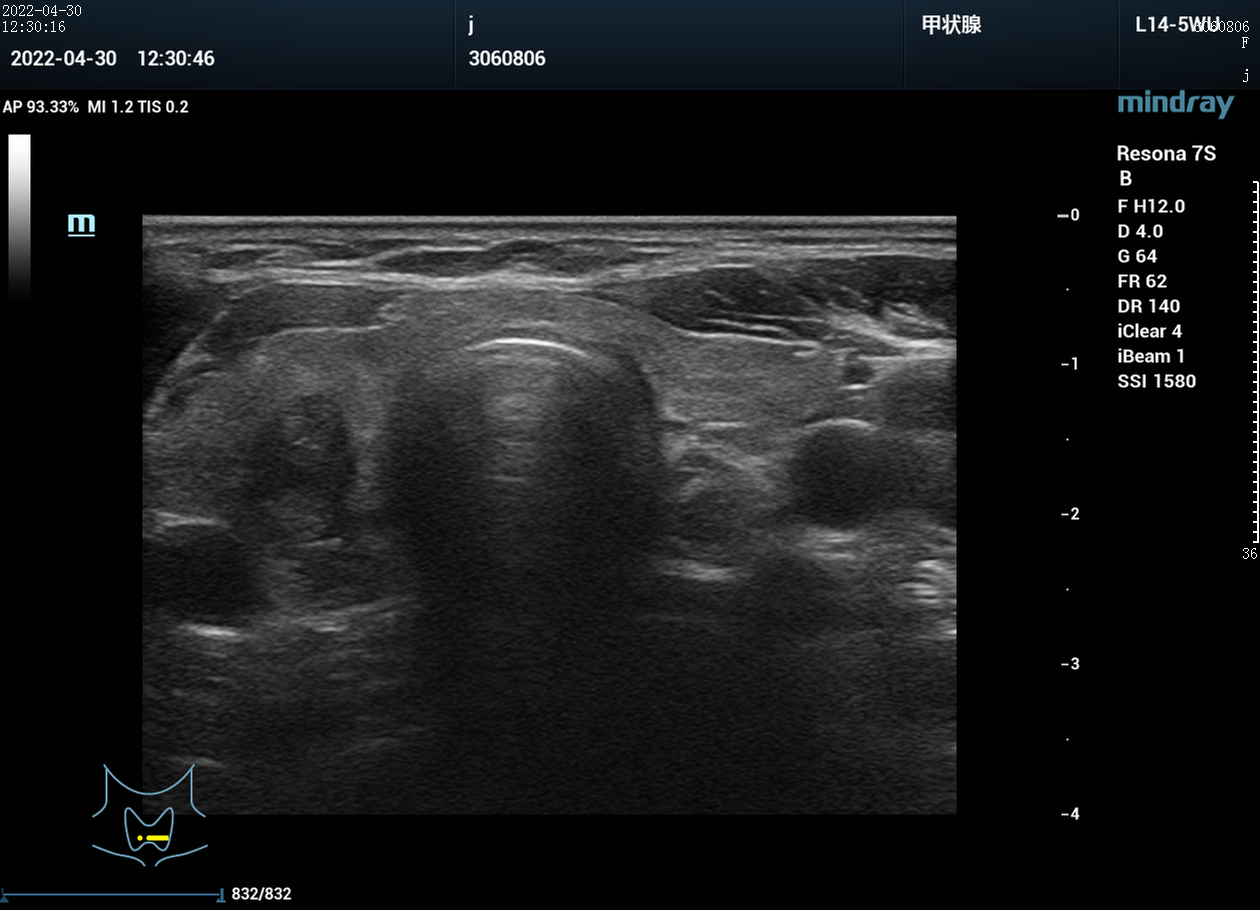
Thyroid ultrasound examination.
Image 1: Grey-scale, transverse.
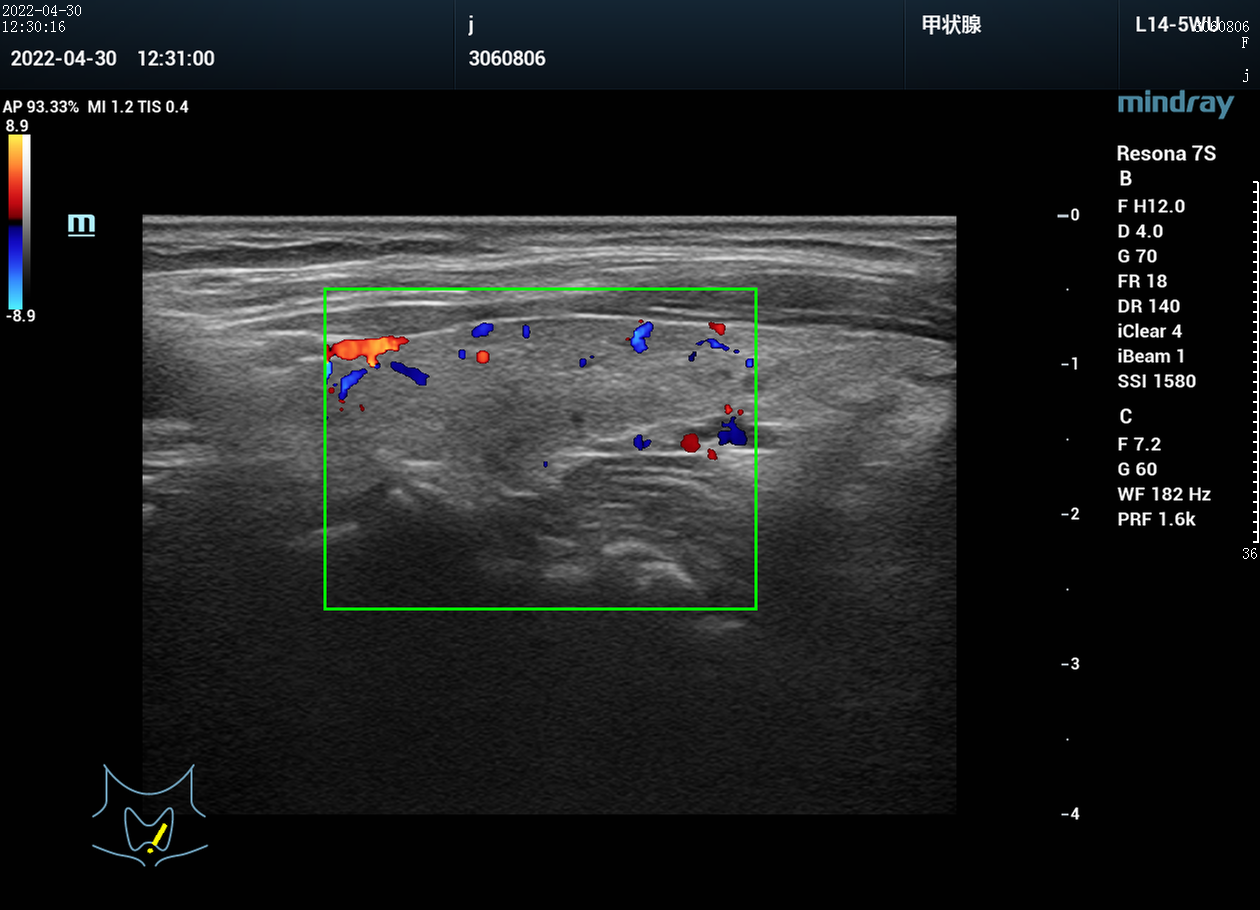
Image 2: Colour Doppler, longitudinal.
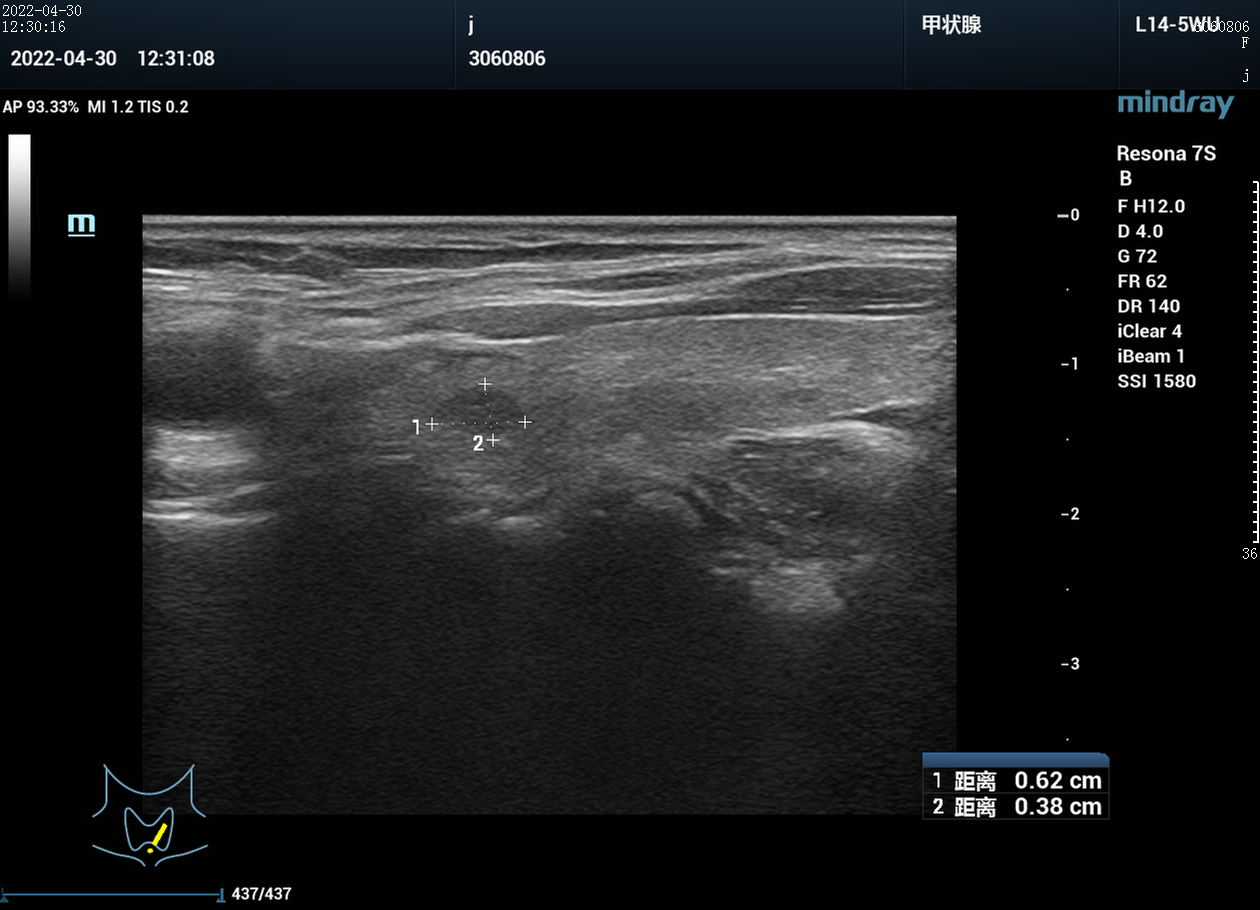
Image 3: Grey-scale, longitudinal, with calipers.
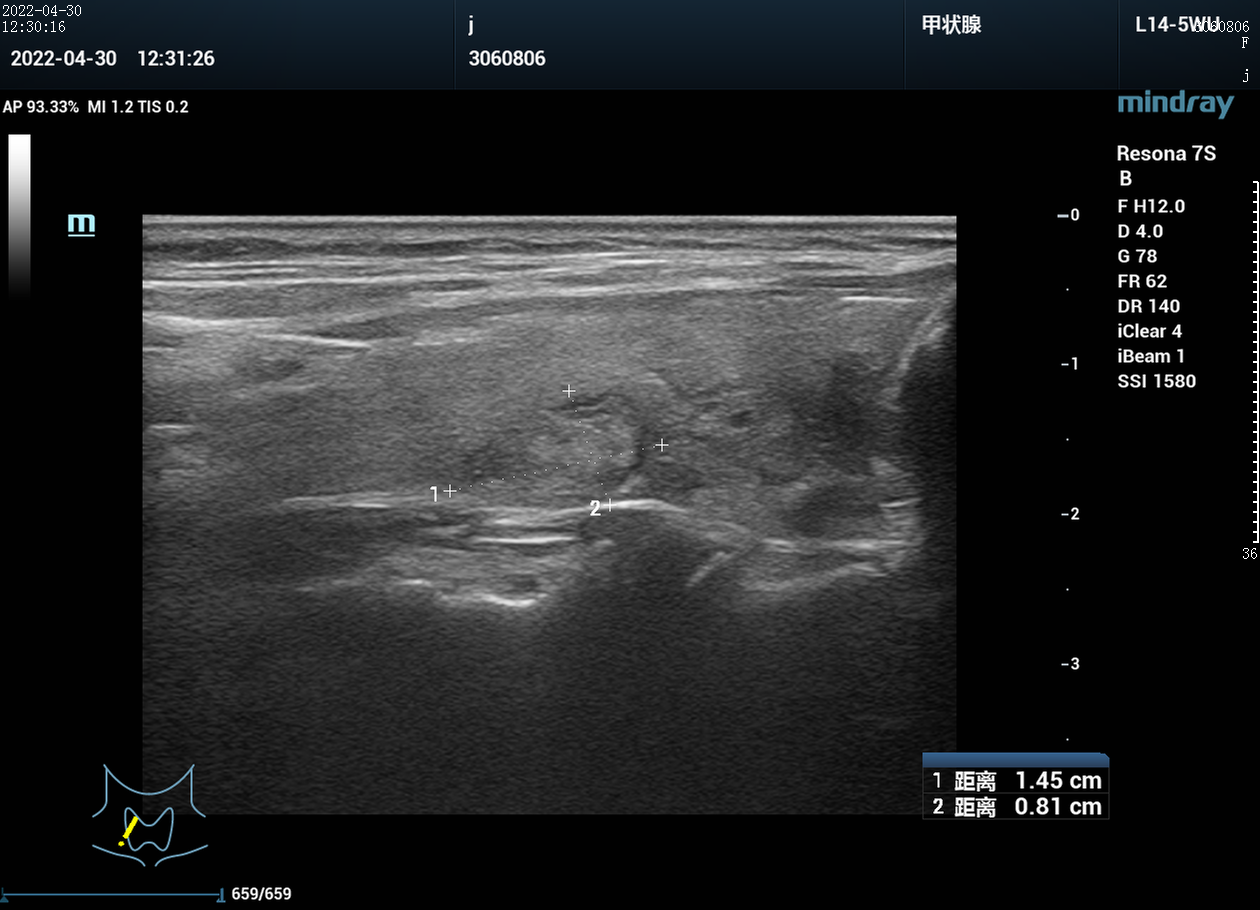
Image 4: Grey-scale, longitudinal, with calipers.
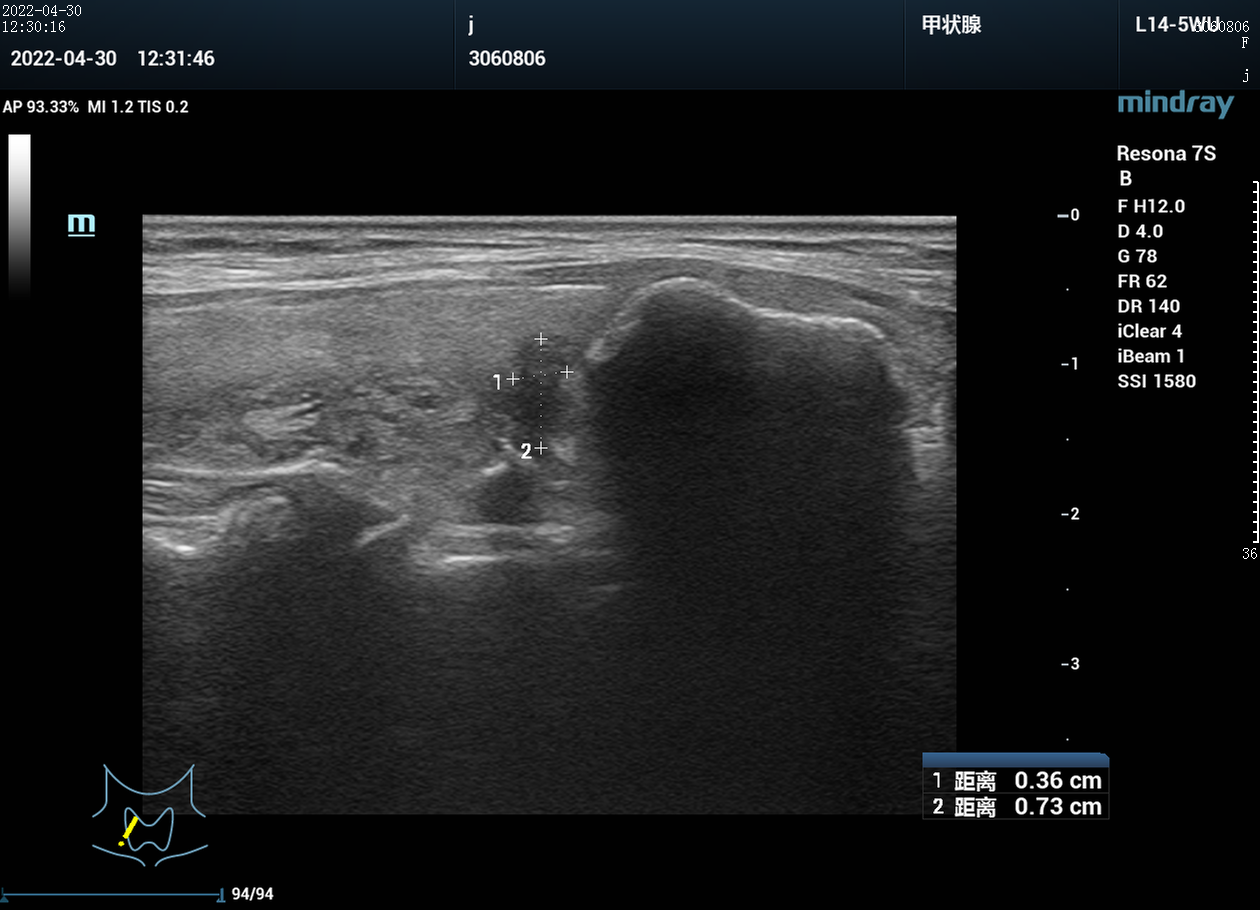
Image 5: Grey-scale, with calipers.
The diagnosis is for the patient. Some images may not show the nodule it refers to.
Pathology after thyroid surgery: benign.